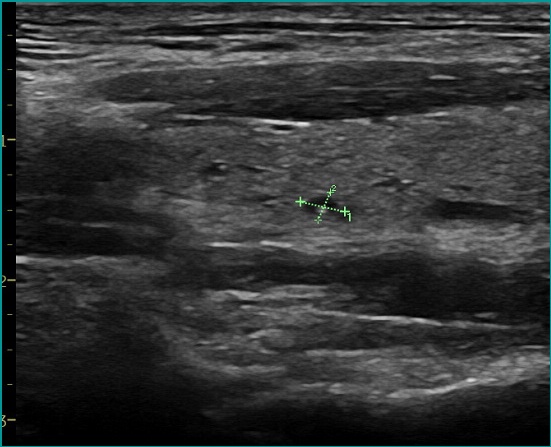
Thyroid ultrasound examination.
Image 1: B-mode, longitudinal, with calipers.
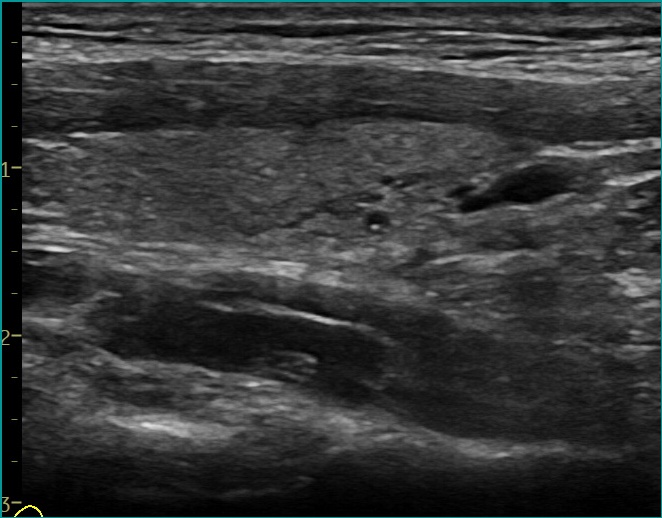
Image 2: B-mode, longitudinal.
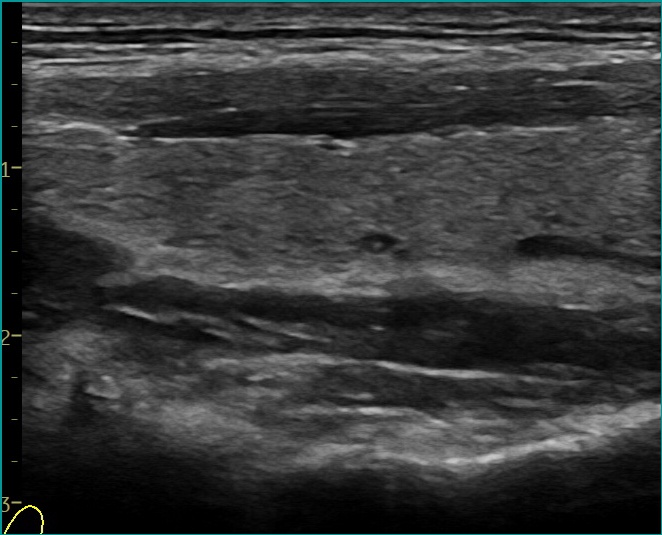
Image 3: B-mode, longitudinal.
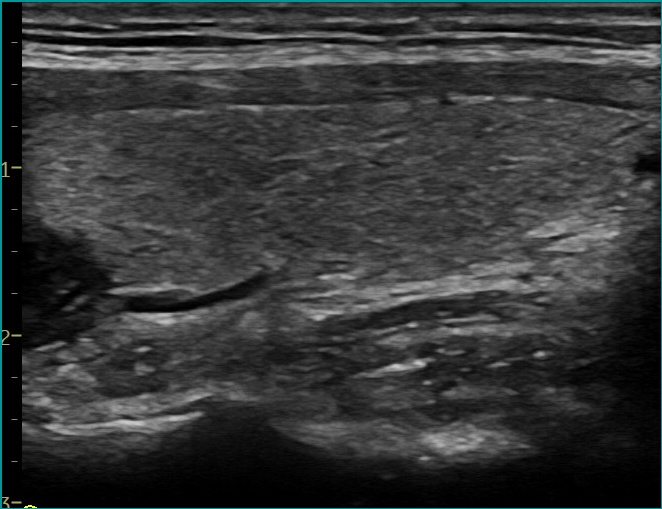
Image 4: B-mode, longitudinal.
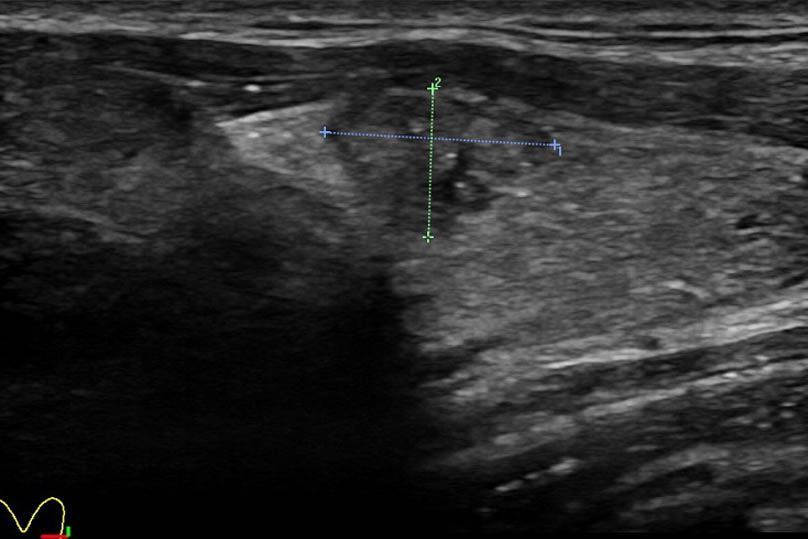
Image 5: B-mode, with calipers.
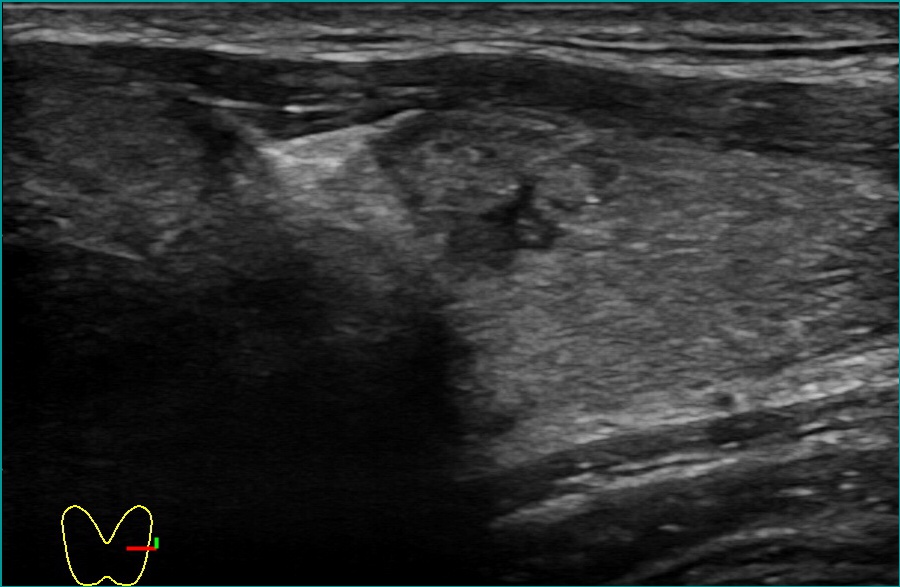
Image 6: B-mode.
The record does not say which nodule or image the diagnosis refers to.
The thyroid tissue removed at surgery was malignant on histology.